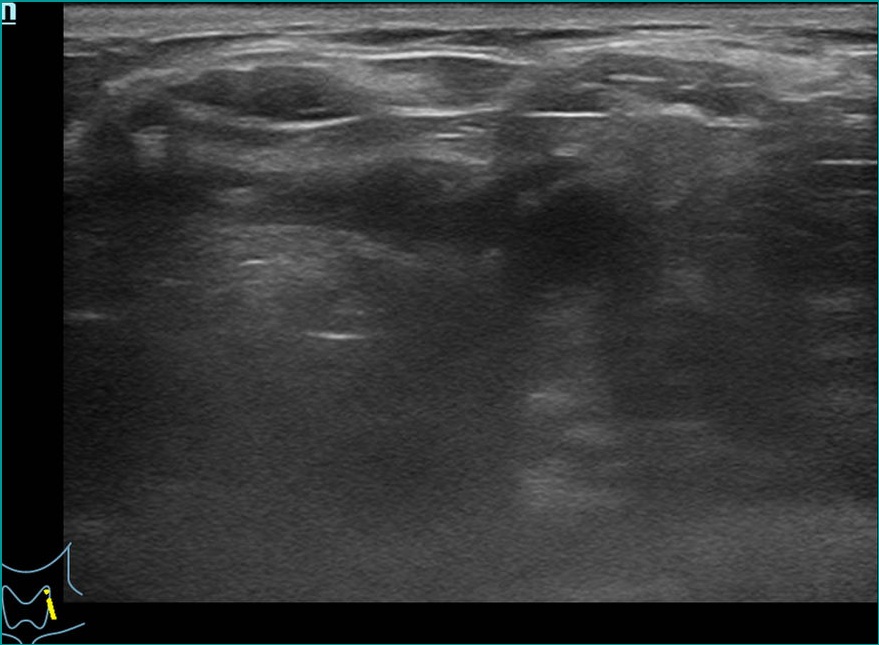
Neck ultrasound for thyroid disease.
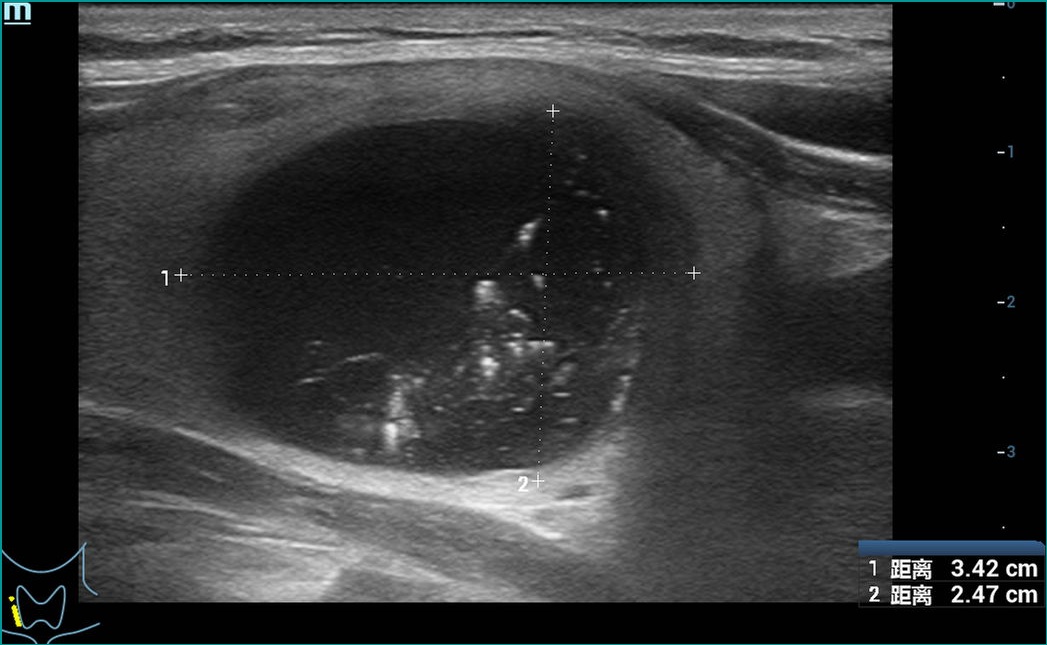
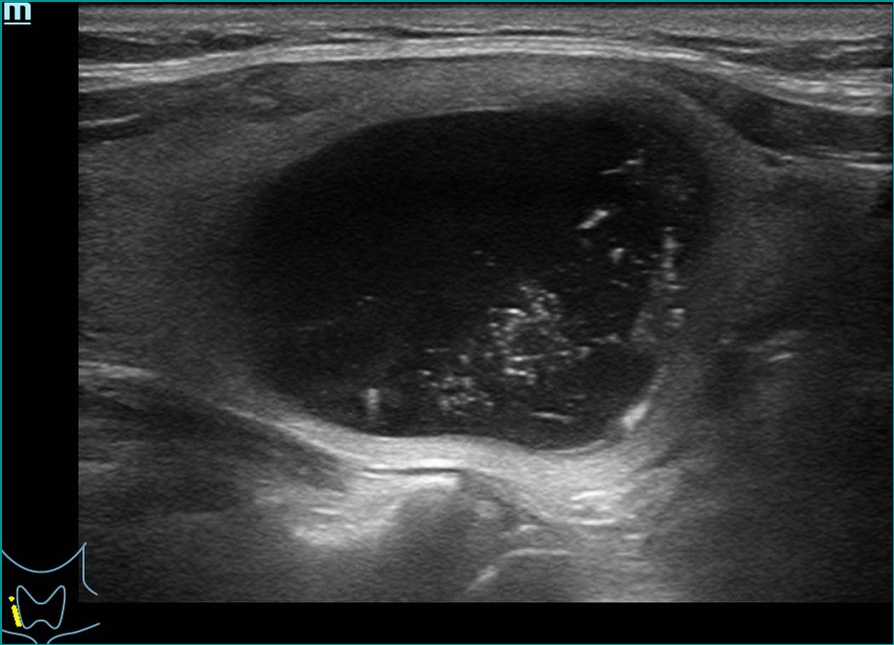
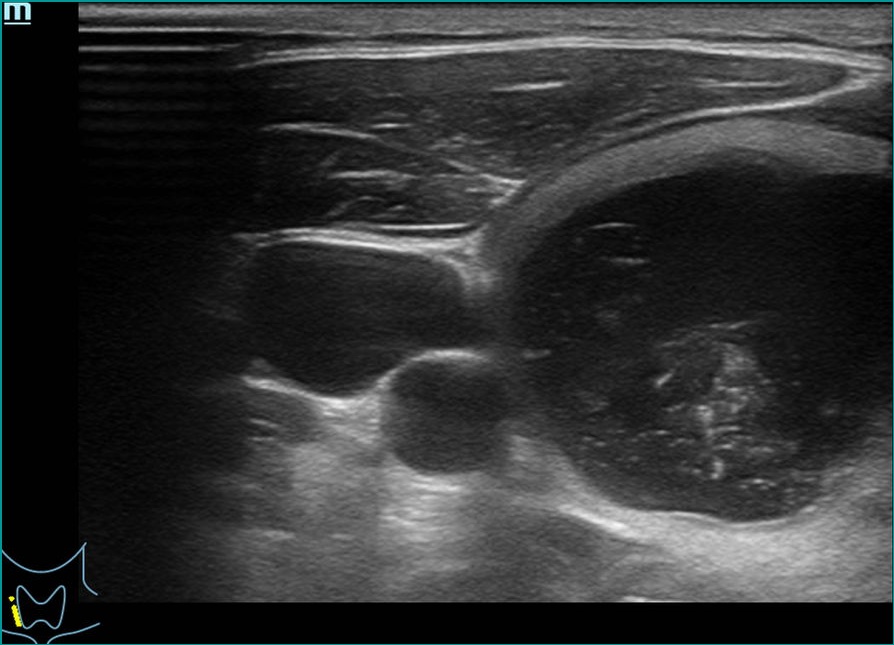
Grey-scale: all images. Calipers on image 2.
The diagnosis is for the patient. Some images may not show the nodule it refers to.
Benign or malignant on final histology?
The thyroid tissue removed at surgery was benign on histology.